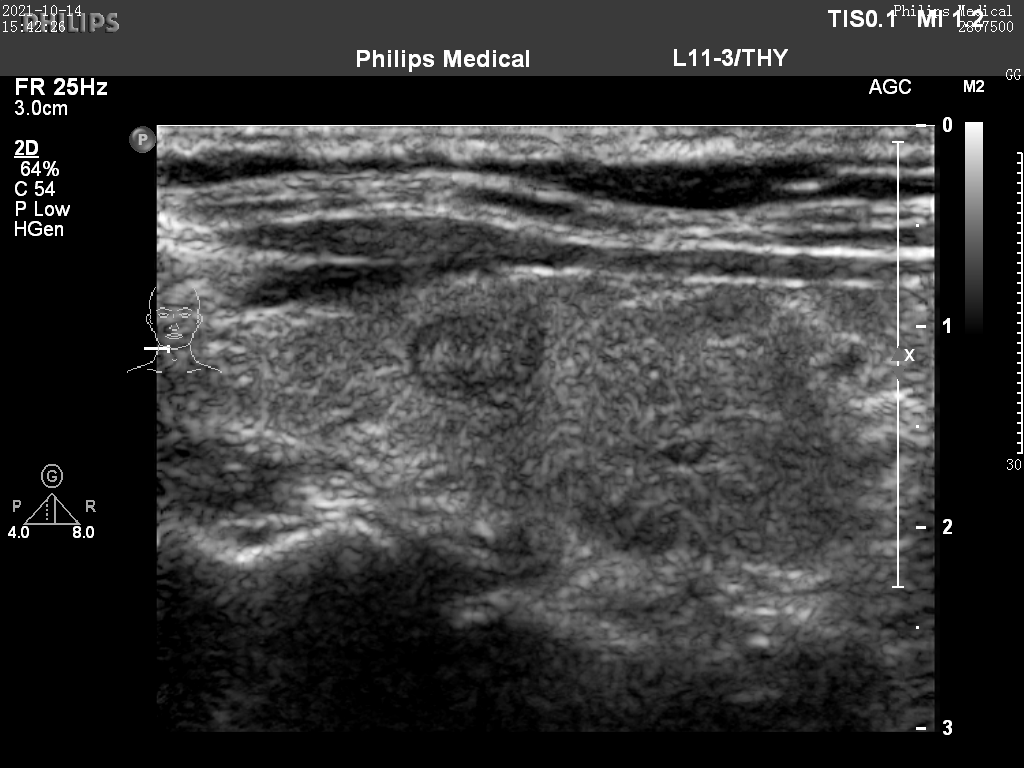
Thyroid ultrasound examination.
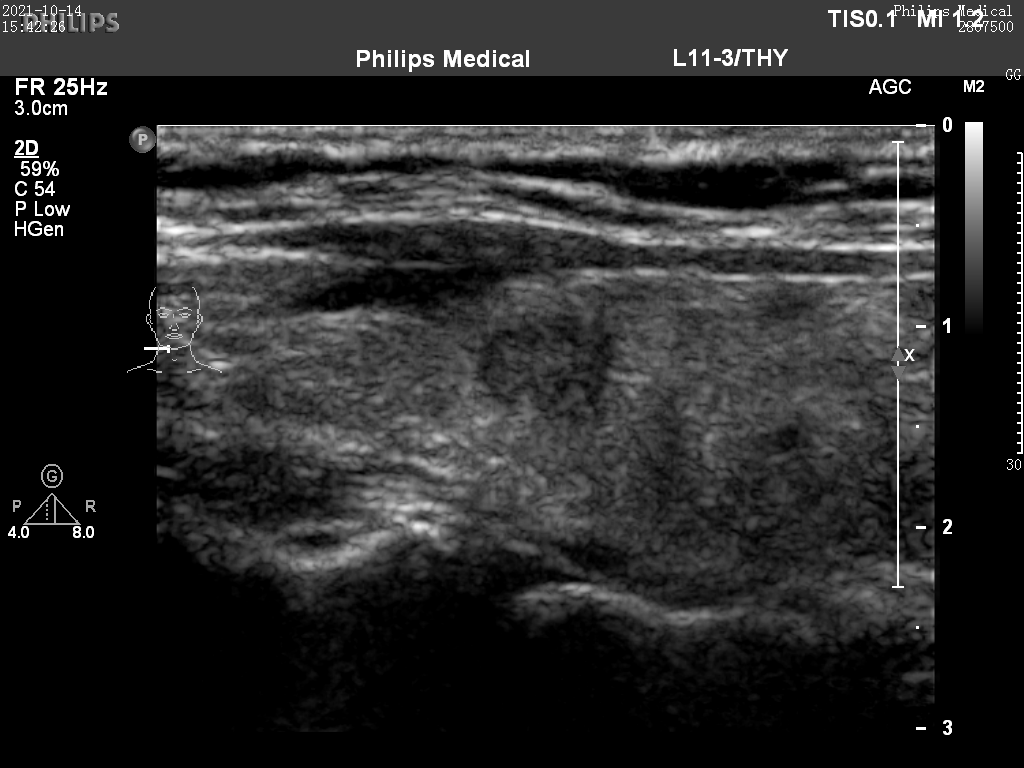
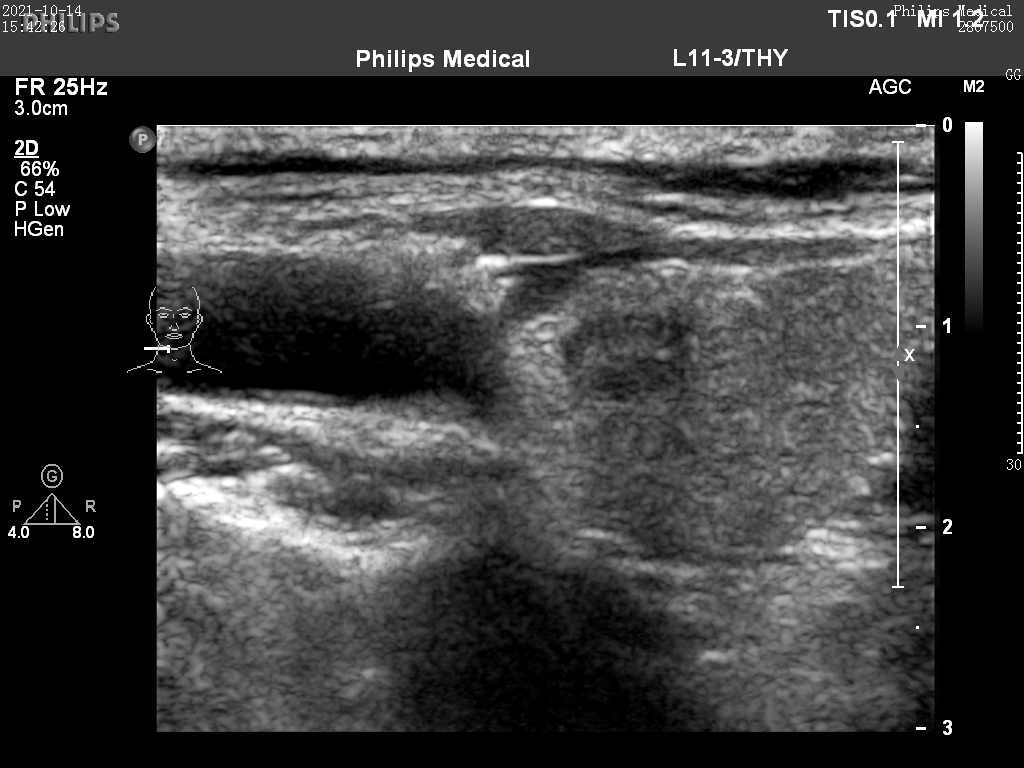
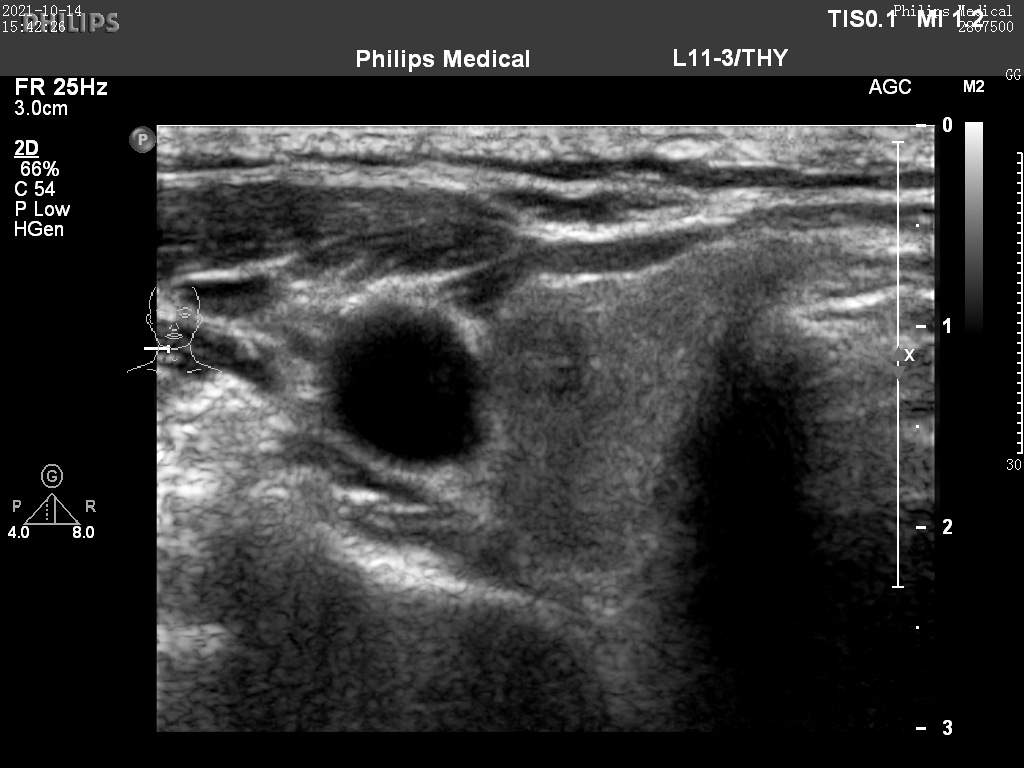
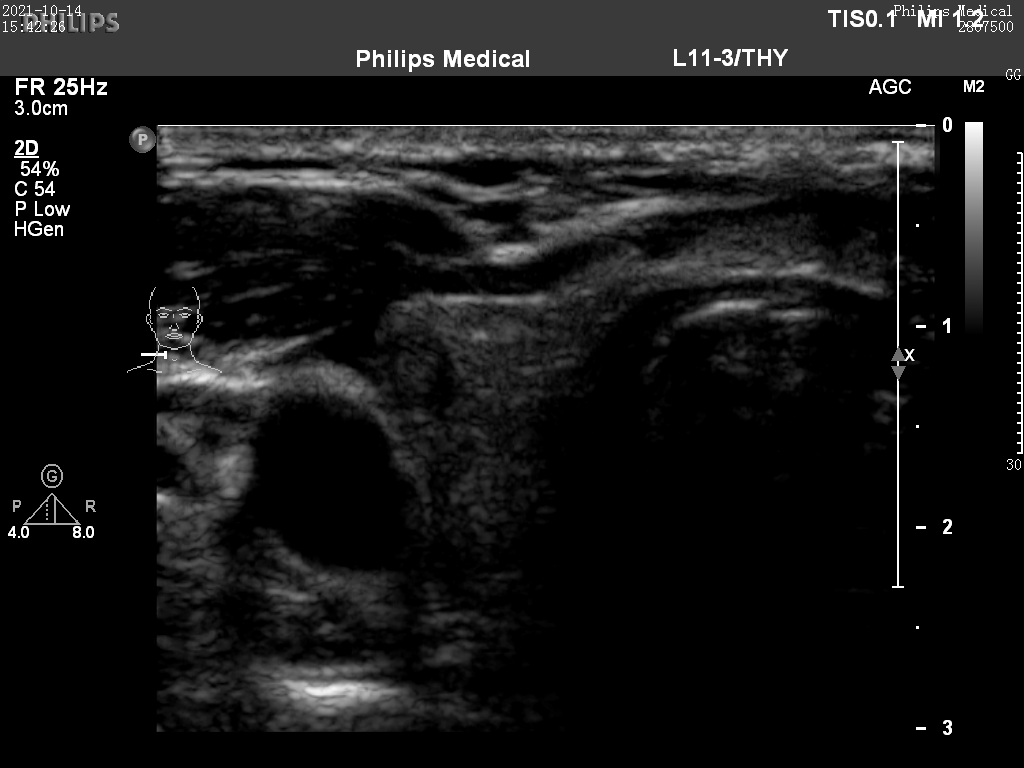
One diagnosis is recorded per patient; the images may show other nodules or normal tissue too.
{"images": [{"image": 1, "mode": "B-mode", "plane": null, "calipers": false}, {"image": 2, "mode": "B-mode", "plane": "longitudinal", "calipers": false}, {"image": 3, "mode": "B-mode", "plane": null, "calipers": false}, {"image": 4, "mode": "B-mode", "plane": "transverse", "calipers": false}, {"image": 5, "mode": "B-mode", "plane": "transverse", "calipers": false}], "surgical_pathology": "malignant"}